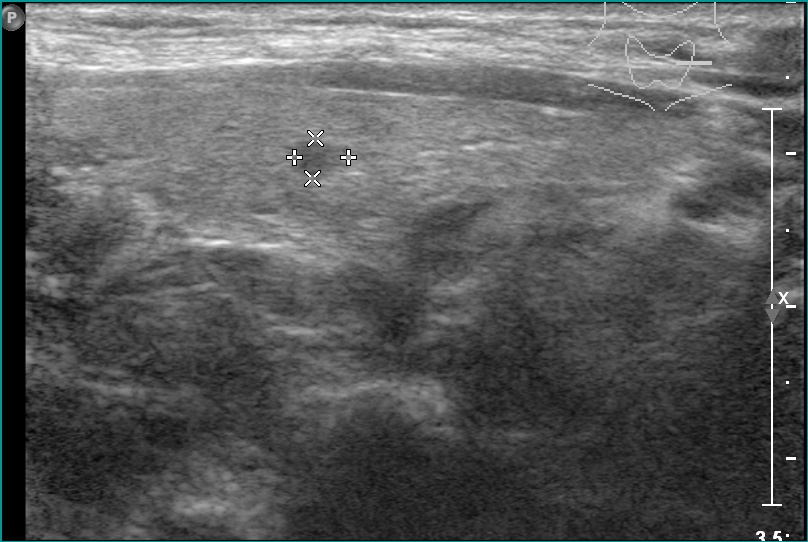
Ultrasound of the thyroid and neck.
Image 1: Grey-scale, with calipers.
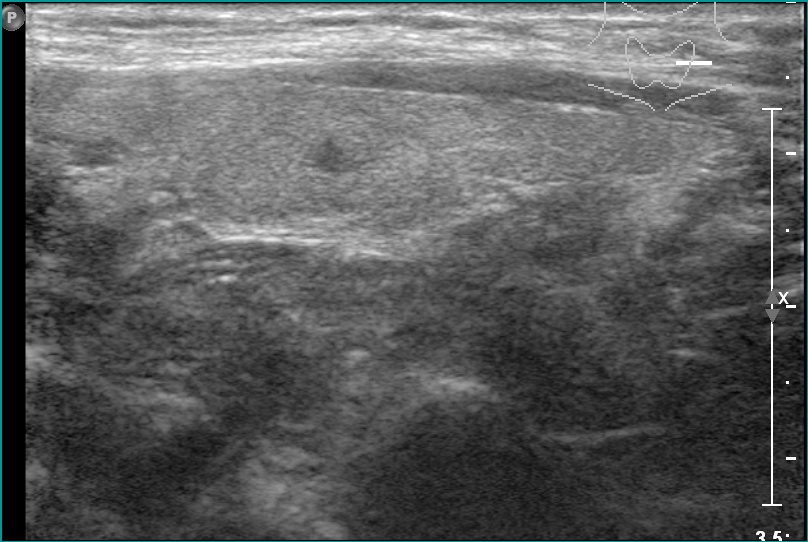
Image 2: Grey-scale.
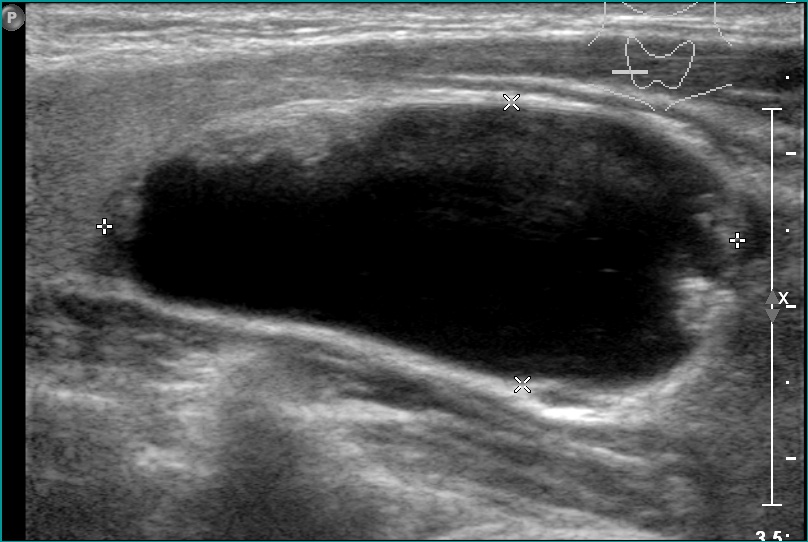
Image 3: Grey-scale, with calipers.
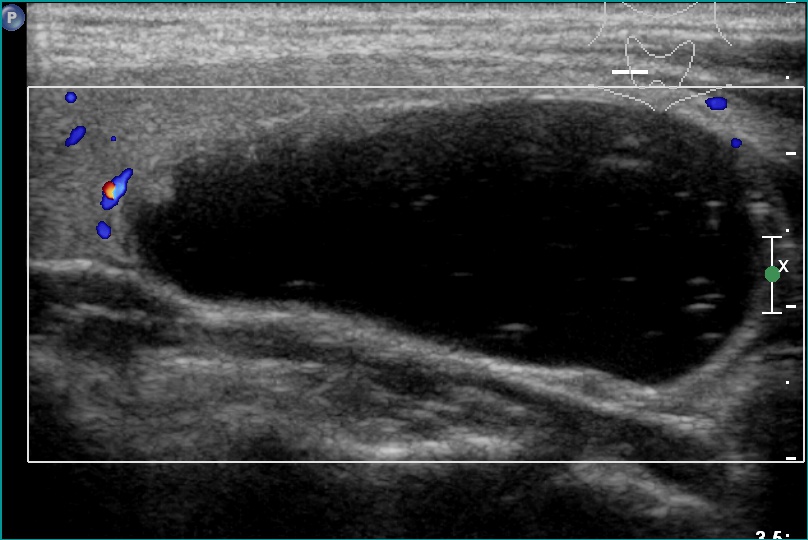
Image 4: Doppler.
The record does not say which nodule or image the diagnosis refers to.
The patient had thyroid surgery, and histology showed benign disease.